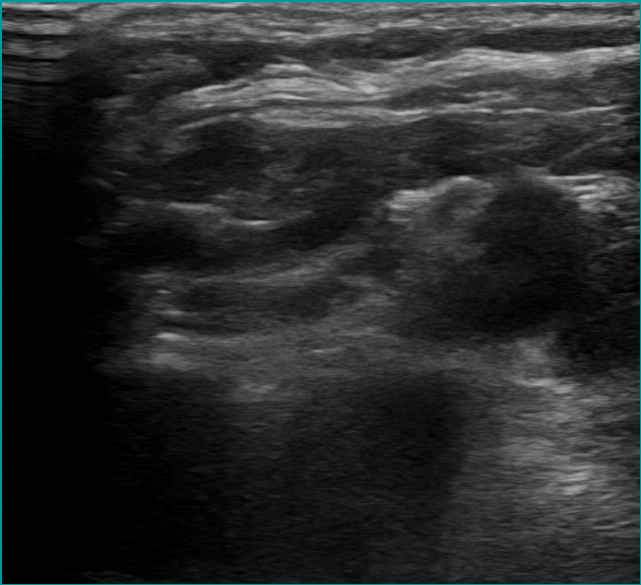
Ultrasound of the thyroid and neck.
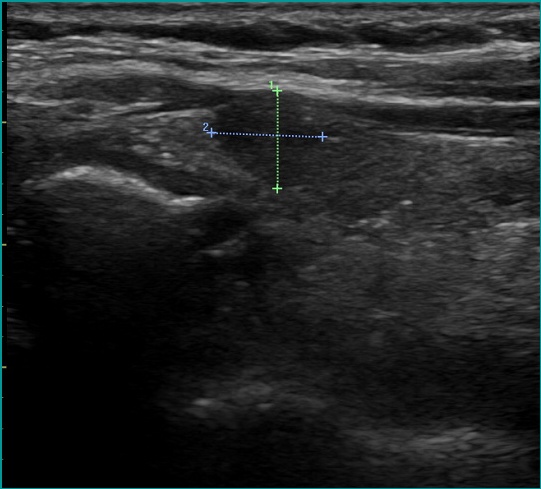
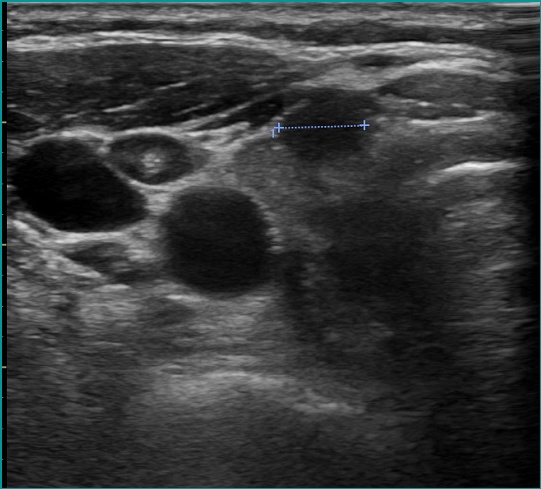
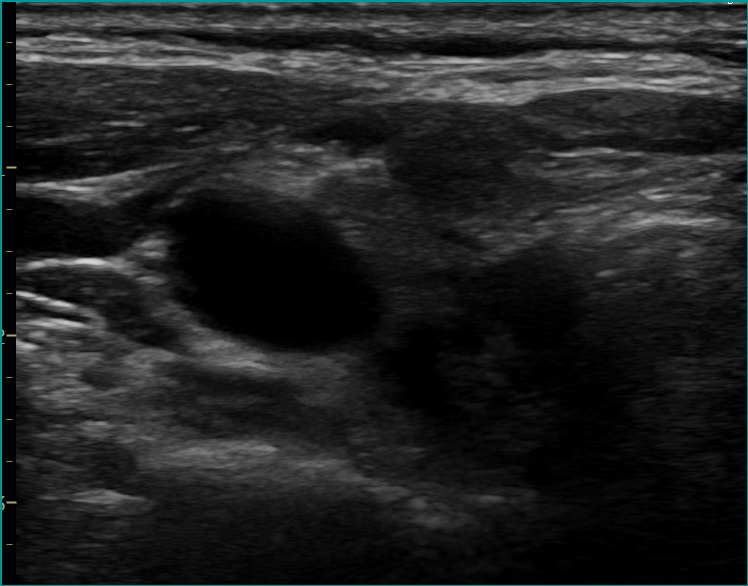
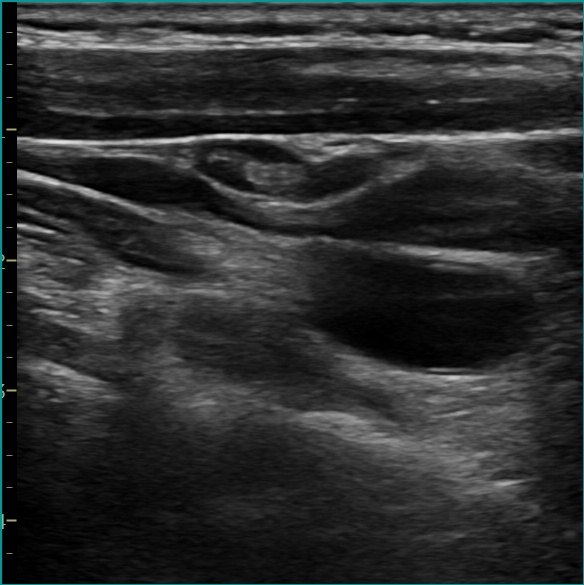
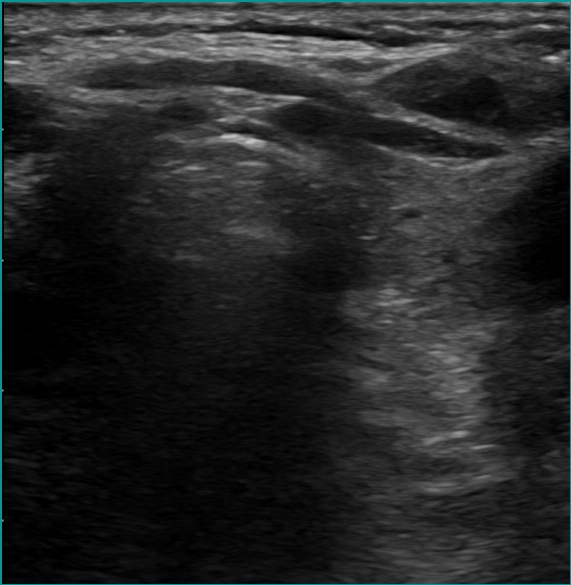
Grey-scale: all images. Transverse: image 3. Calipers on images 2 and 3.
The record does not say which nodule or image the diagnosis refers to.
Pathology outcome: malignant.